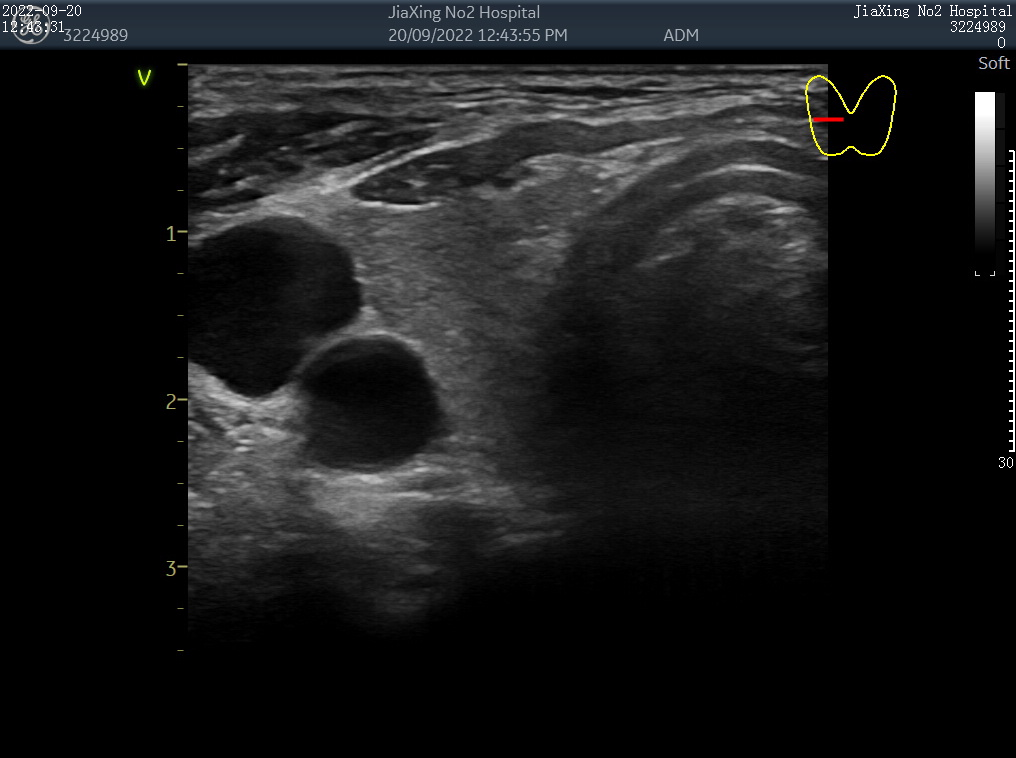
Thyroid sonography.
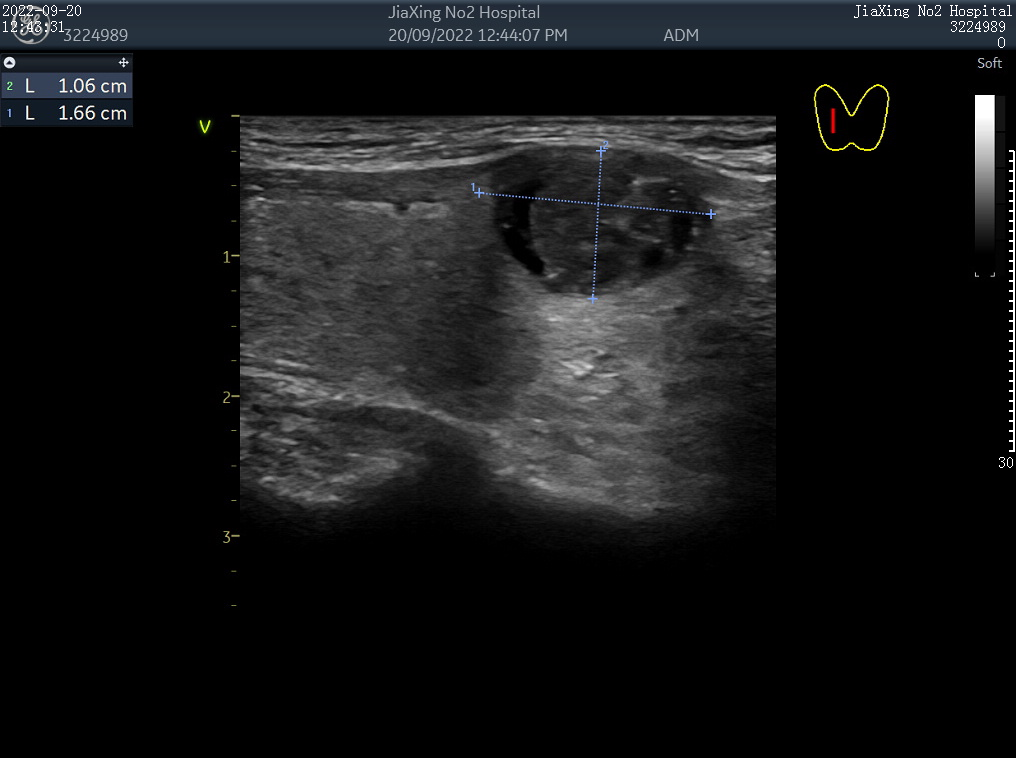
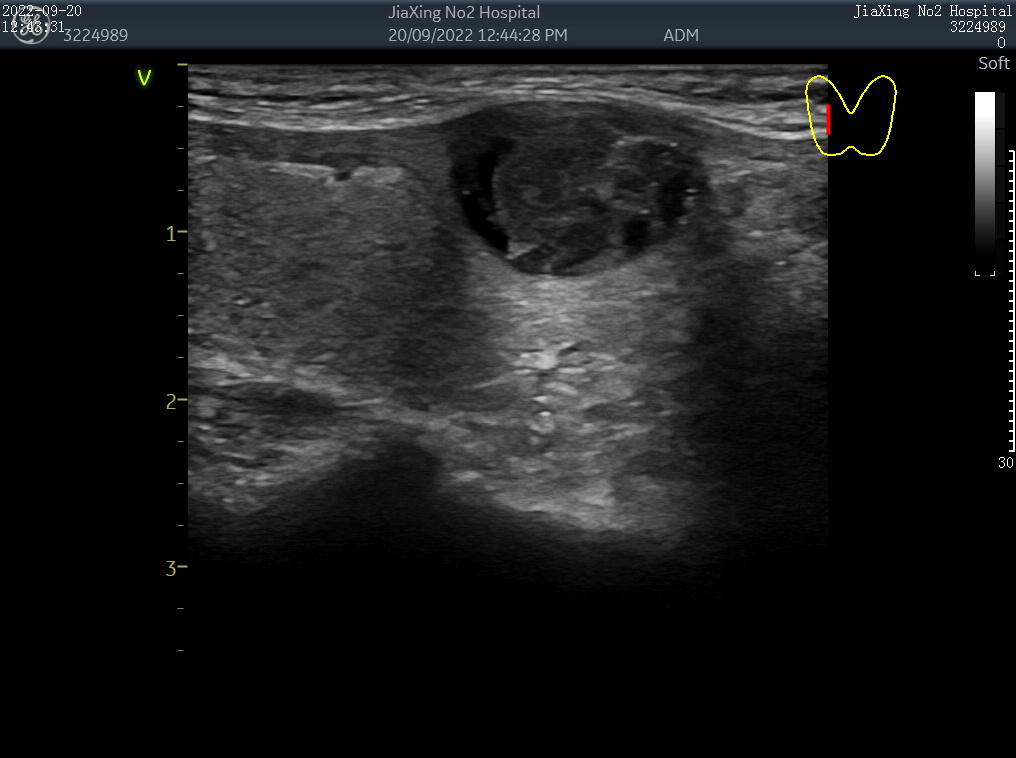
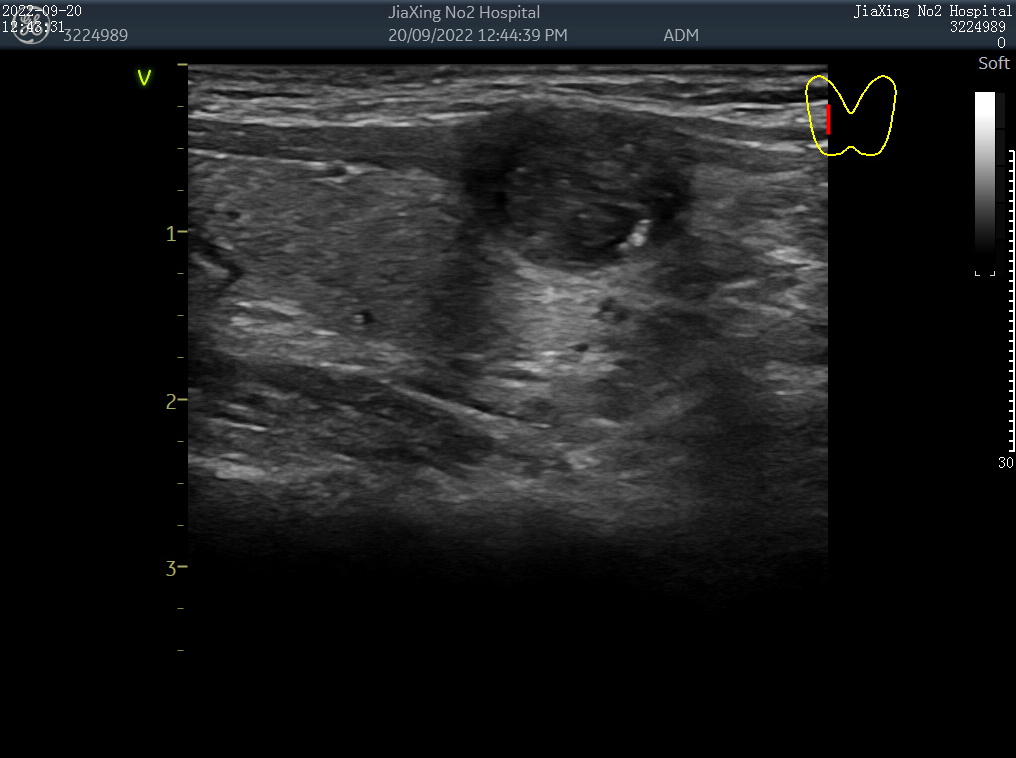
Grey-scale: all images. Transverse: image 1. Longitudinal: images 2, 3 and 4. Calipers on image 2.
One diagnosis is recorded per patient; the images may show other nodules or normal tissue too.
Histology (surgical specimen): benign.